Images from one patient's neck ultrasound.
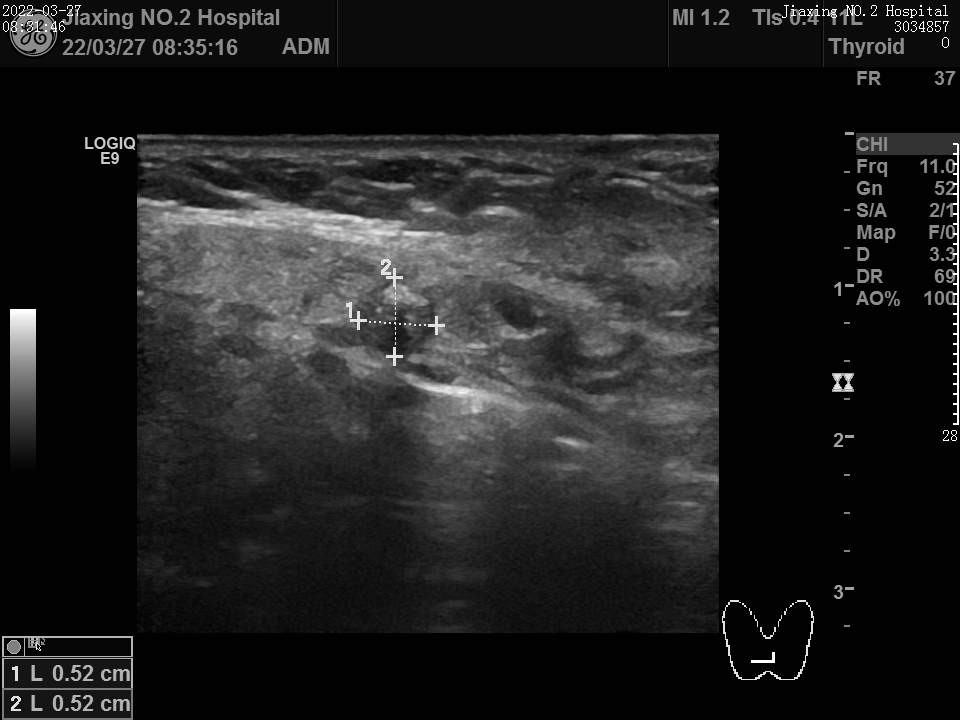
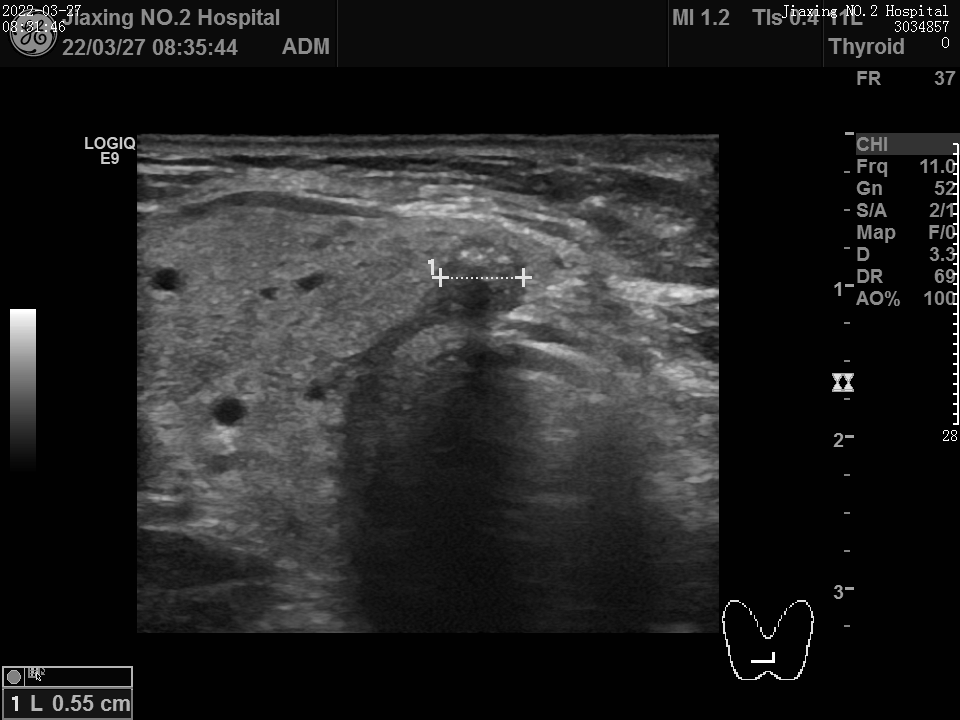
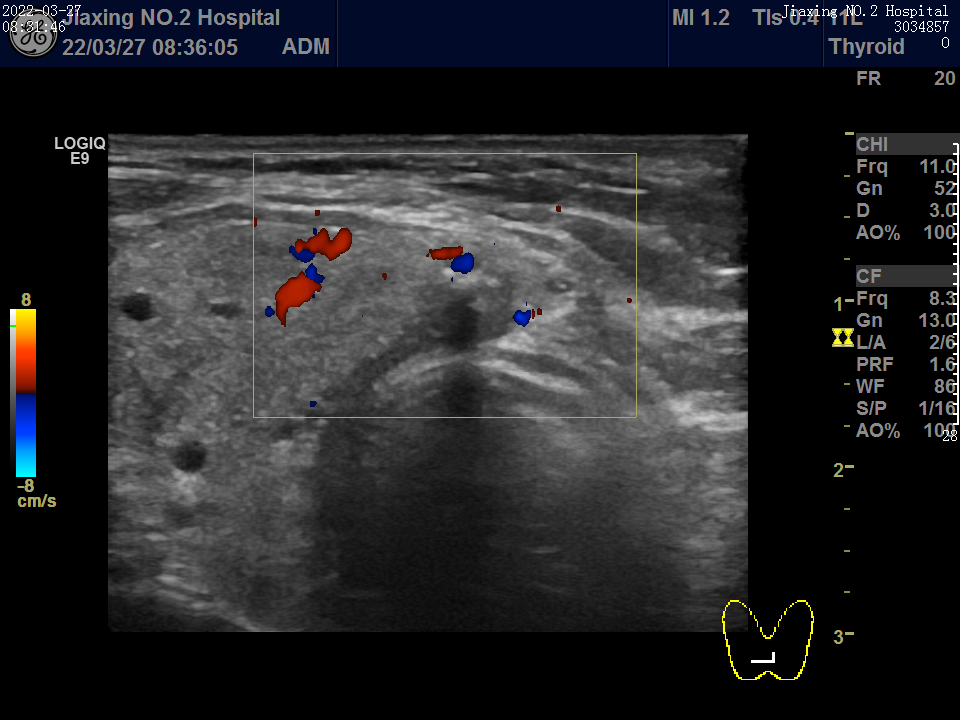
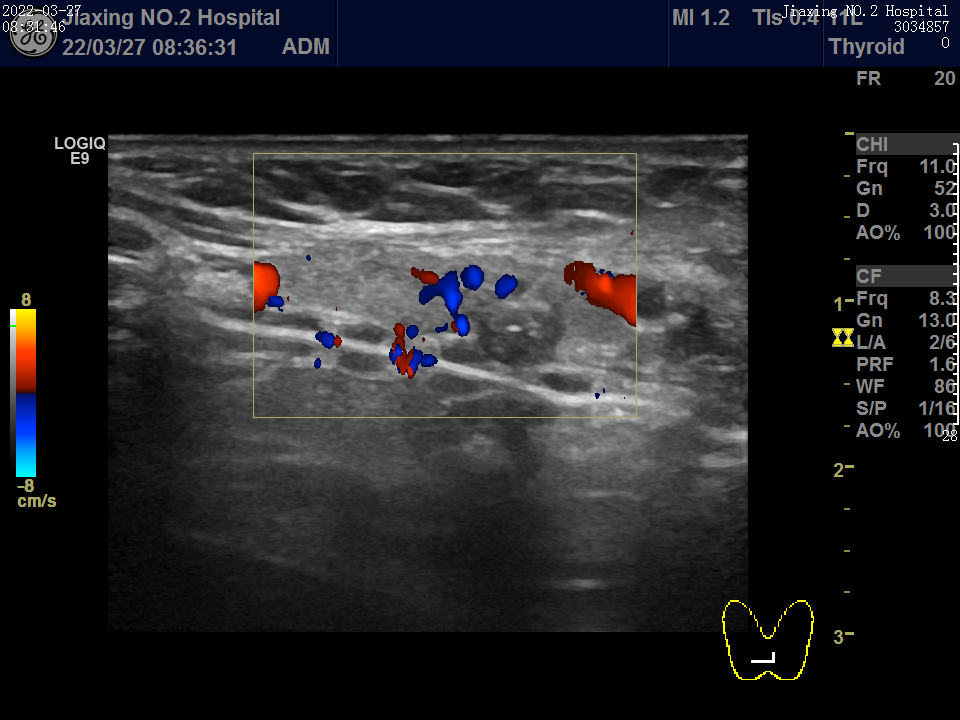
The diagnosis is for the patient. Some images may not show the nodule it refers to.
{"images": [{"image": 1, "mode": "B-mode", "plane": null, "calipers": true}, {"image": 2, "mode": "B-mode", "plane": "transverse", "calipers": true}, {"image": 3, "mode": "colour Doppler", "plane": null, "calipers": false}, {"image": 4, "mode": "colour Doppler", "plane": null, "calipers": false}], "surgical_pathology": "benign"}